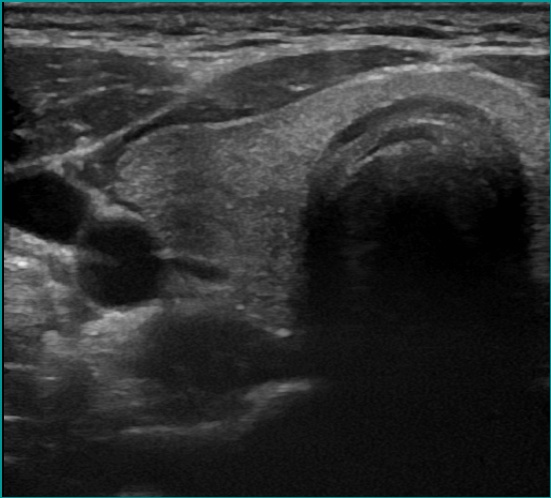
Thyroid and neck sonography.
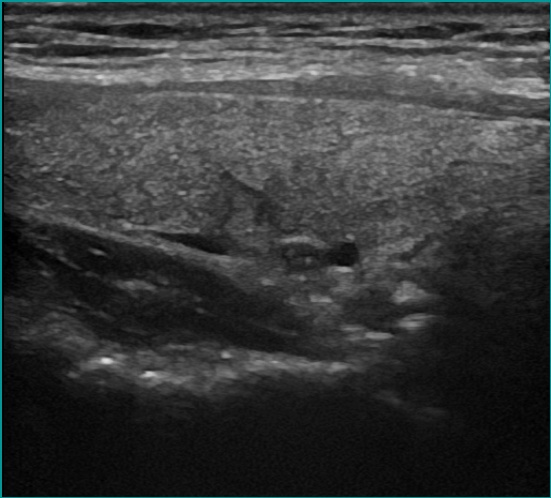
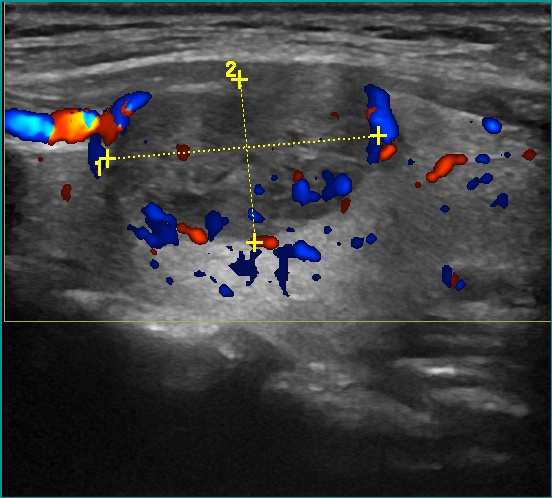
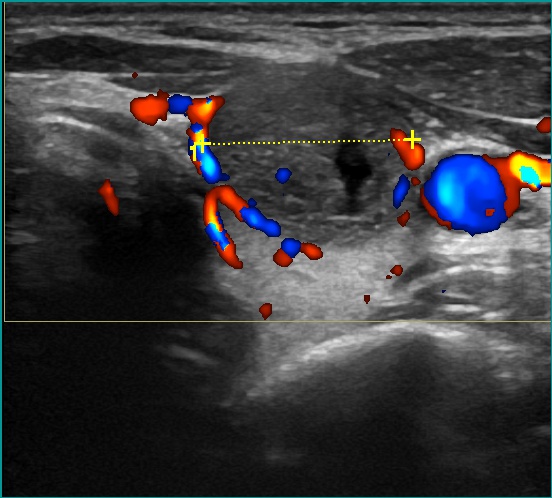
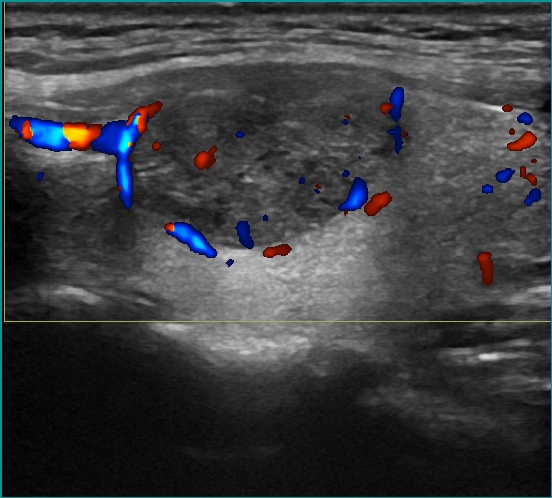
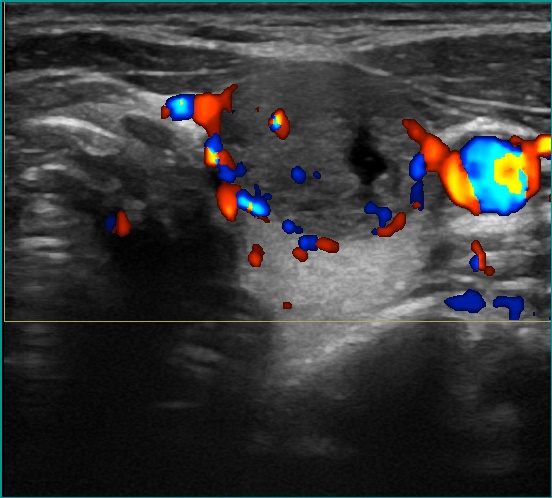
B-mode: images 1 and 2. Colour Doppler: images 3, 4, 5 and 6. Transverse: images 1, 4 and 6. Longitudinal: image 2. Calipers are placed on images 3 and 4.
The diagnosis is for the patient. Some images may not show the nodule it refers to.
Surgical histology: benign.